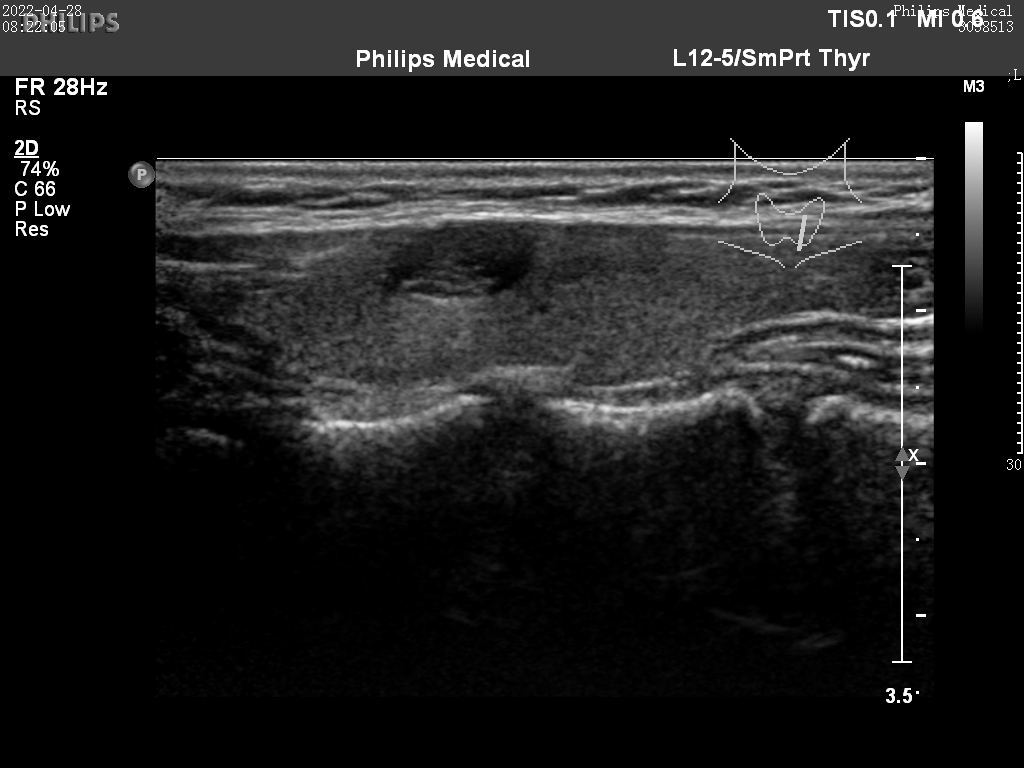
Thyroid ultrasound examination, with neck views.
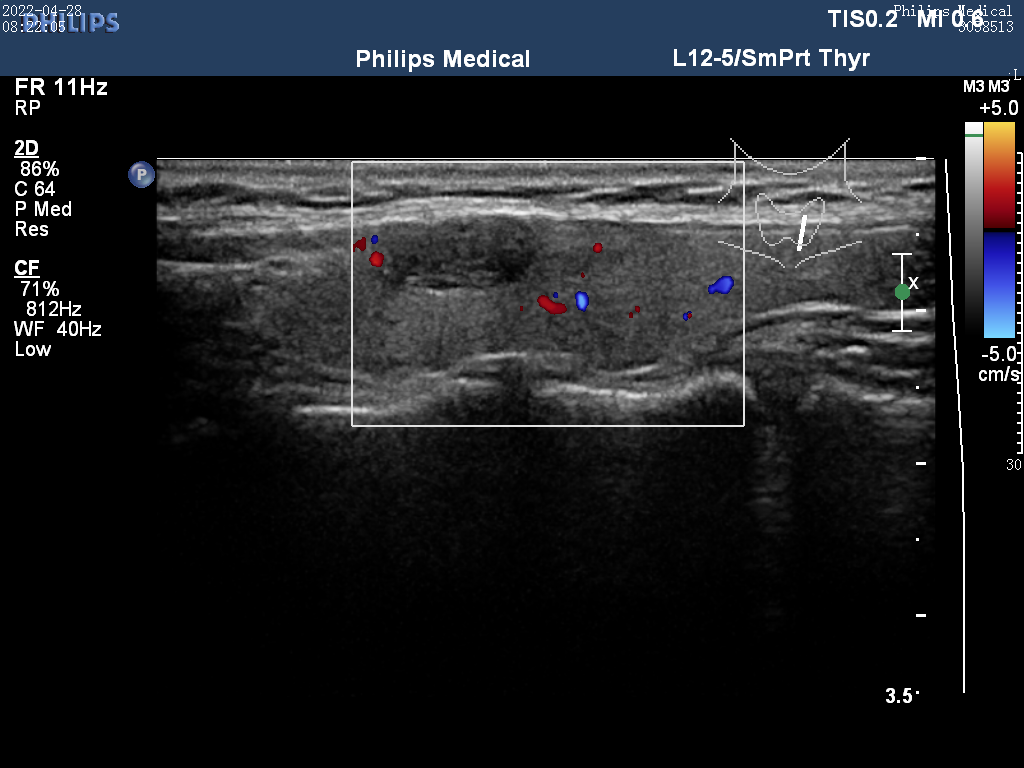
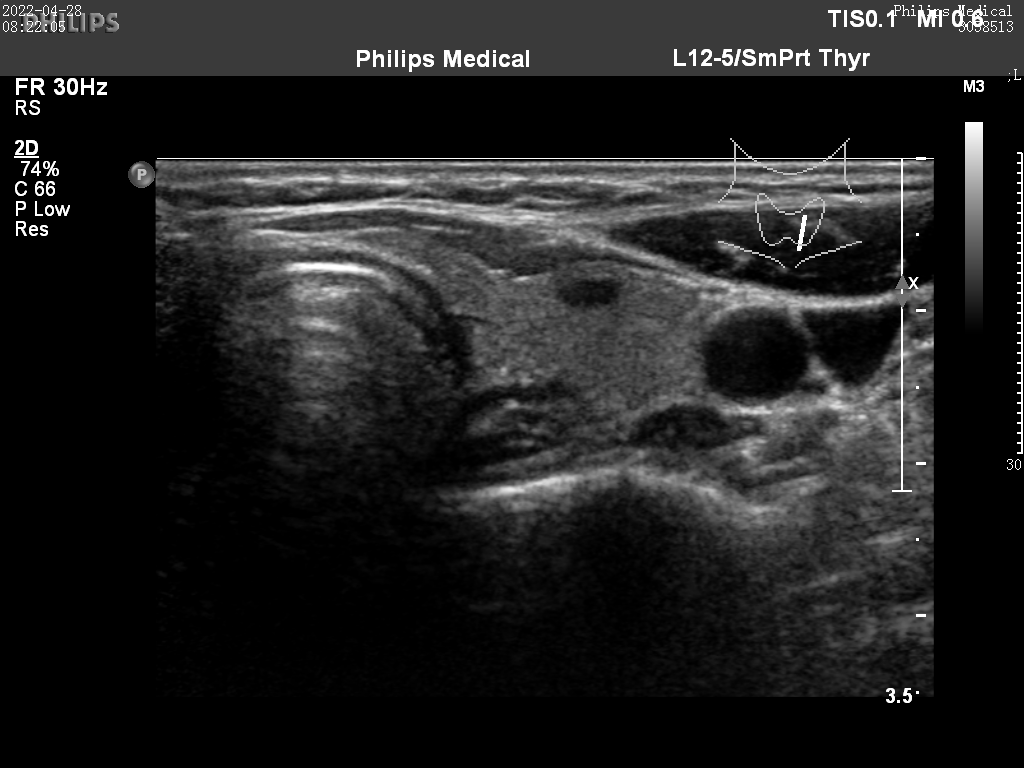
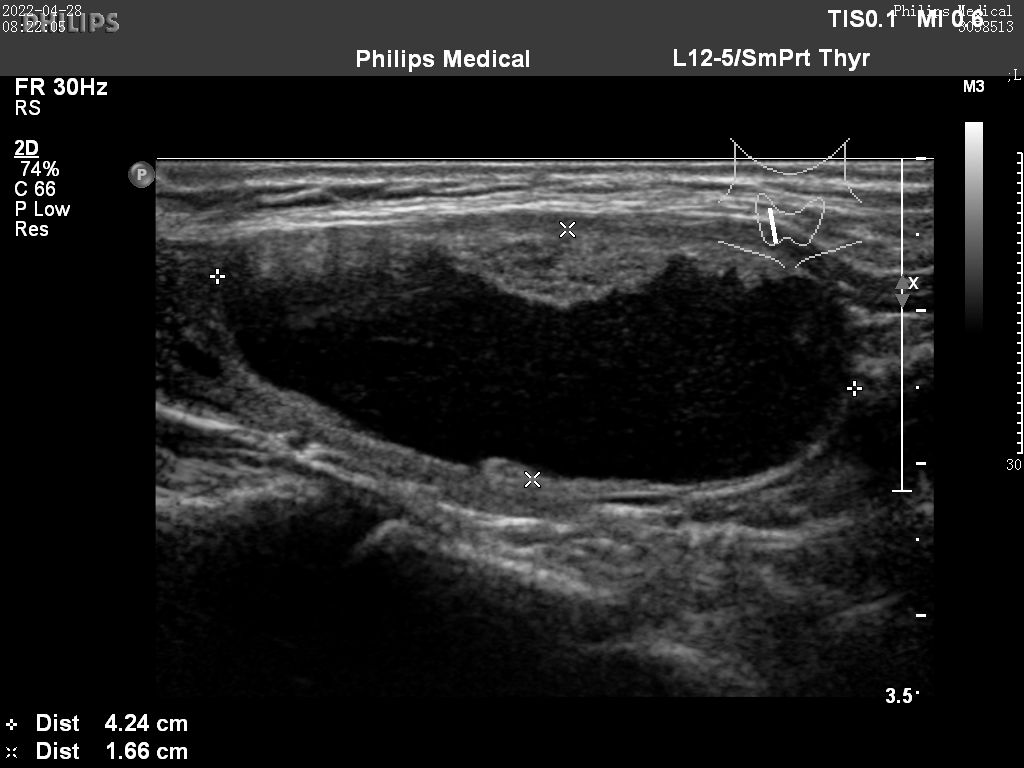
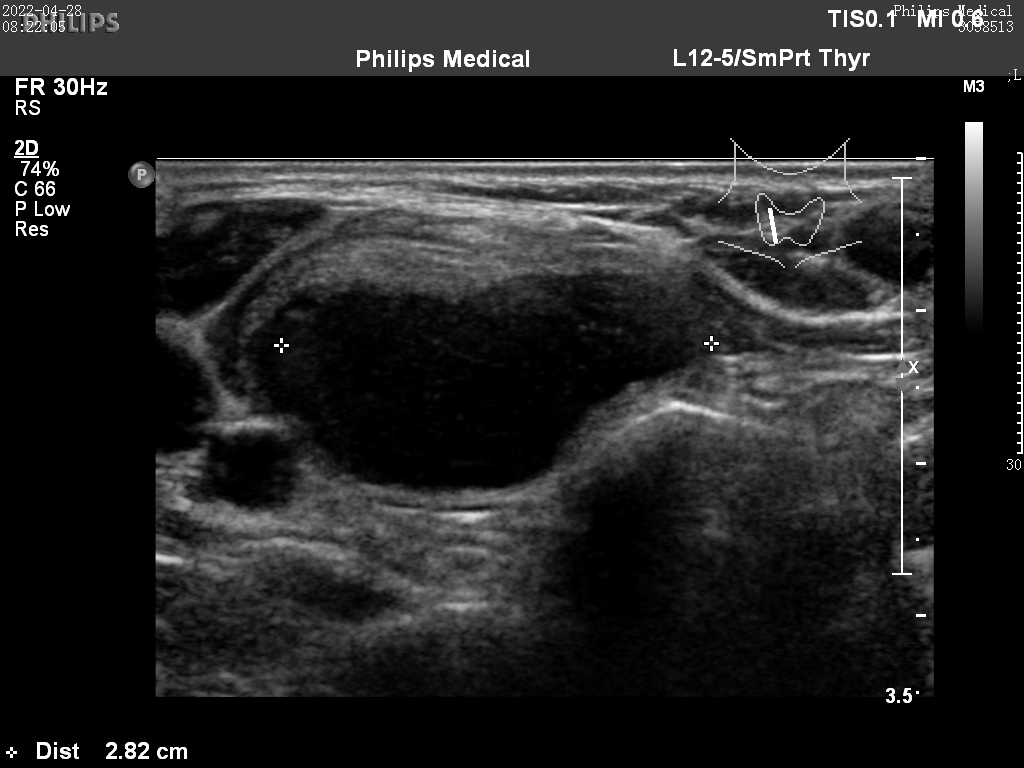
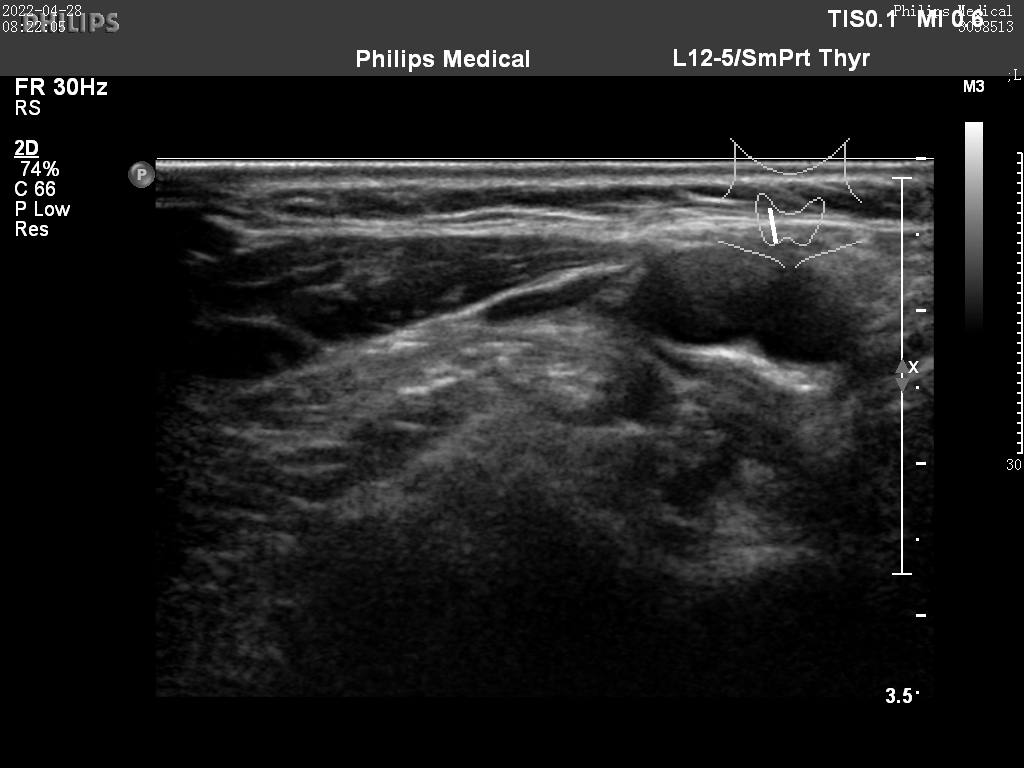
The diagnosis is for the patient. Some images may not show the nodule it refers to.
{"images": [{"image": 1, "mode": "B-mode", "plane": "longitudinal", "calipers": false}, {"image": 2, "mode": "colour Doppler", "plane": "longitudinal", "calipers": false}, {"image": 3, "mode": "B-mode", "plane": null, "calipers": false}, {"image": 4, "mode": "B-mode", "plane": null, "calipers": true}, {"image": 5, "mode": "B-mode", "plane": null, "calipers": true}, {"image": 6, "mode": "B-mode", "plane": null, "calipers": false}], "surgical_pathology": "benign"}